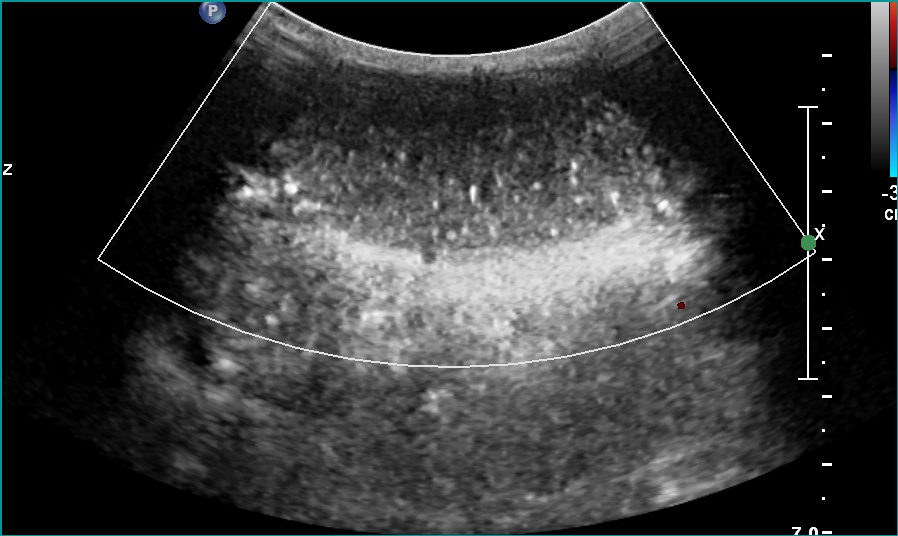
Neck ultrasound for thyroid disease.
Image 1: Colour flow Doppler.
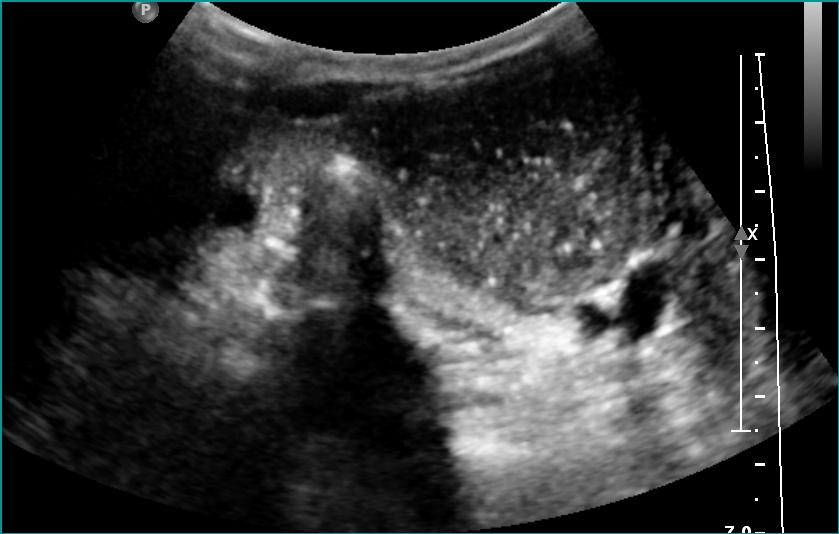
Image 2: Grey-scale.
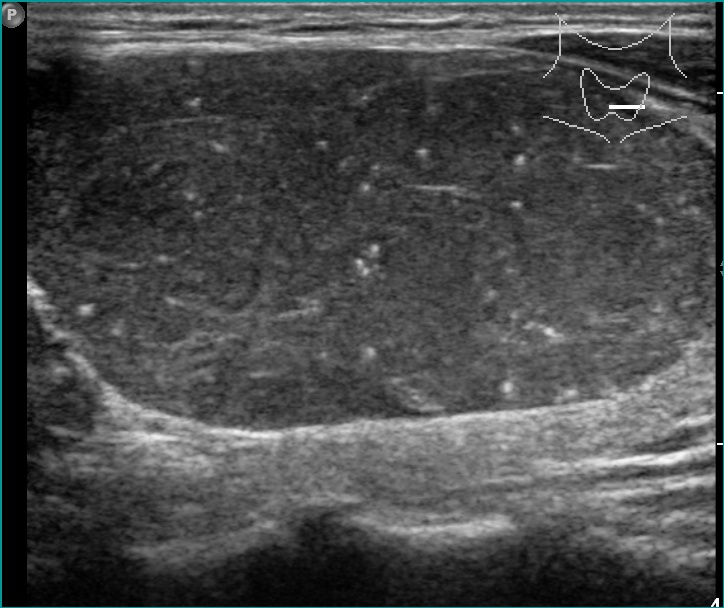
Image 3: Grey-scale.
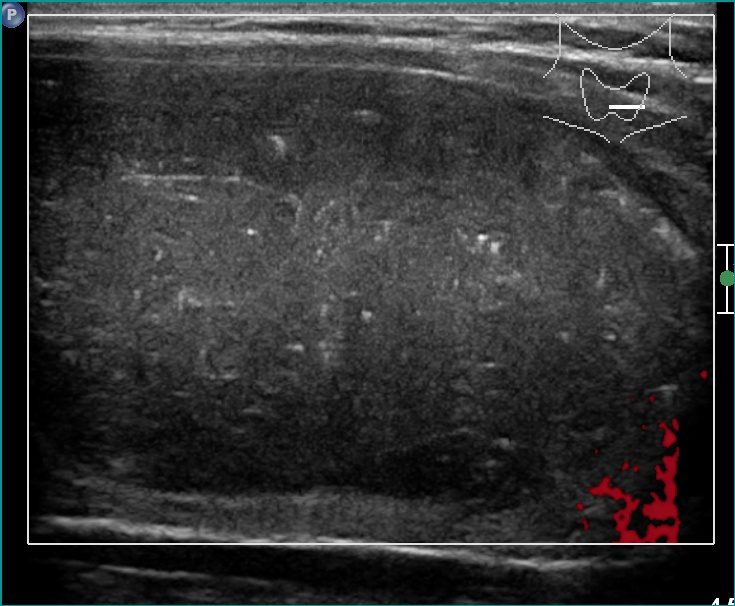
Image 4: Doppler, transverse.
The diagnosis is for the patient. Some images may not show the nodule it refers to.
Pathology outcome: benign.